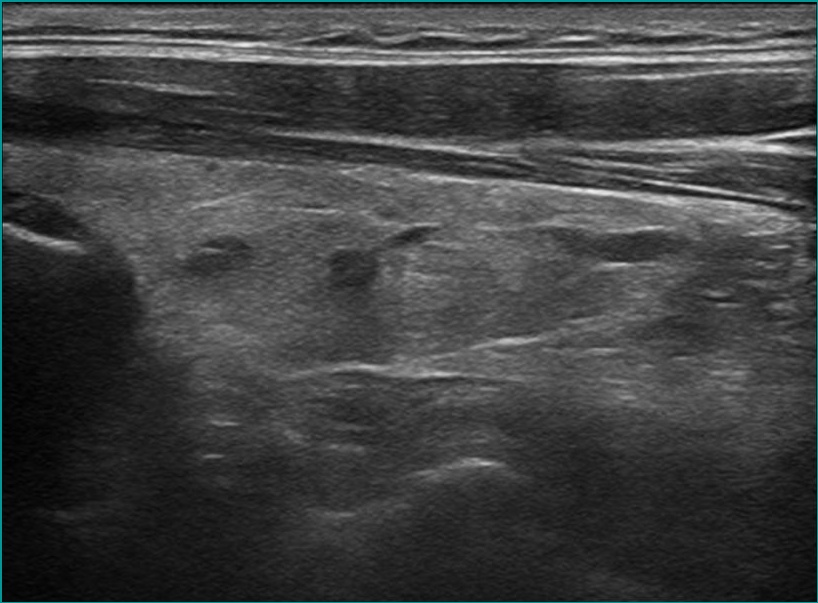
Thyroid and neck sonography.
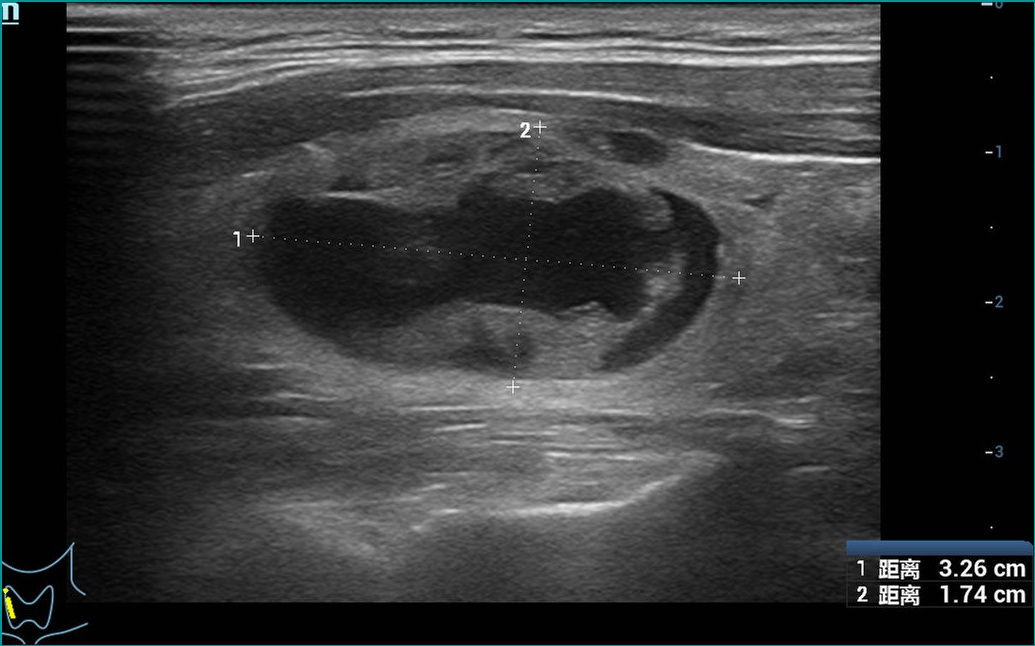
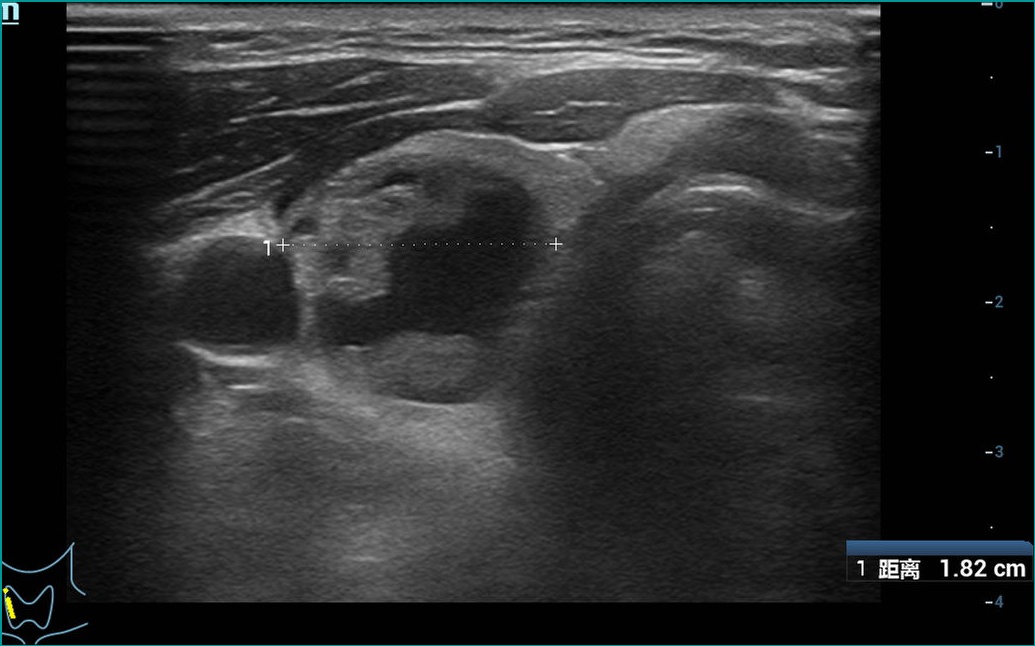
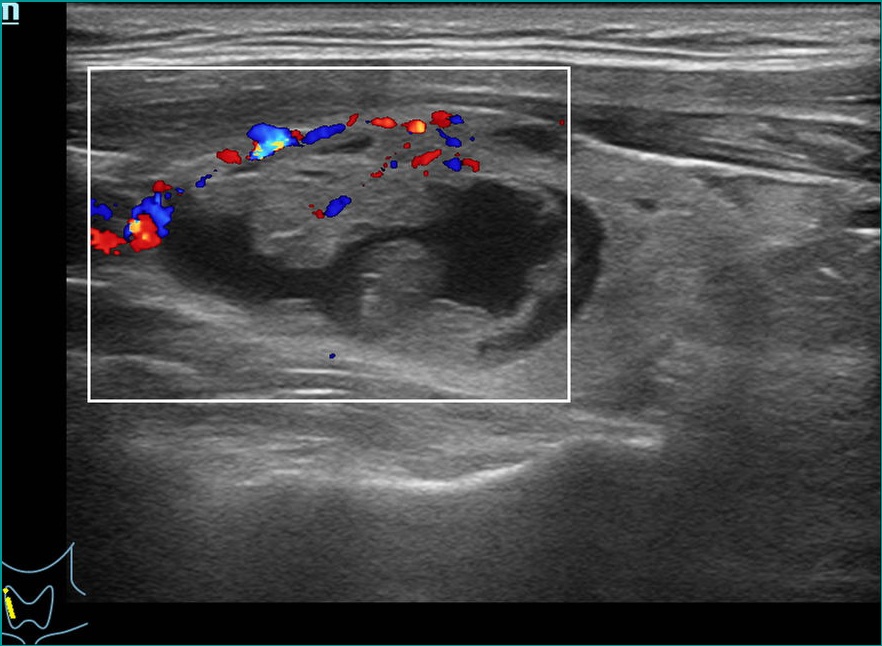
B-mode: images 1, 2 and 3. Colour Doppler: image 4. Transverse: image 3. Longitudinal: image 4. Calipers on images 2 and 3.
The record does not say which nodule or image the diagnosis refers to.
The thyroid tissue removed at surgery was benign on histology.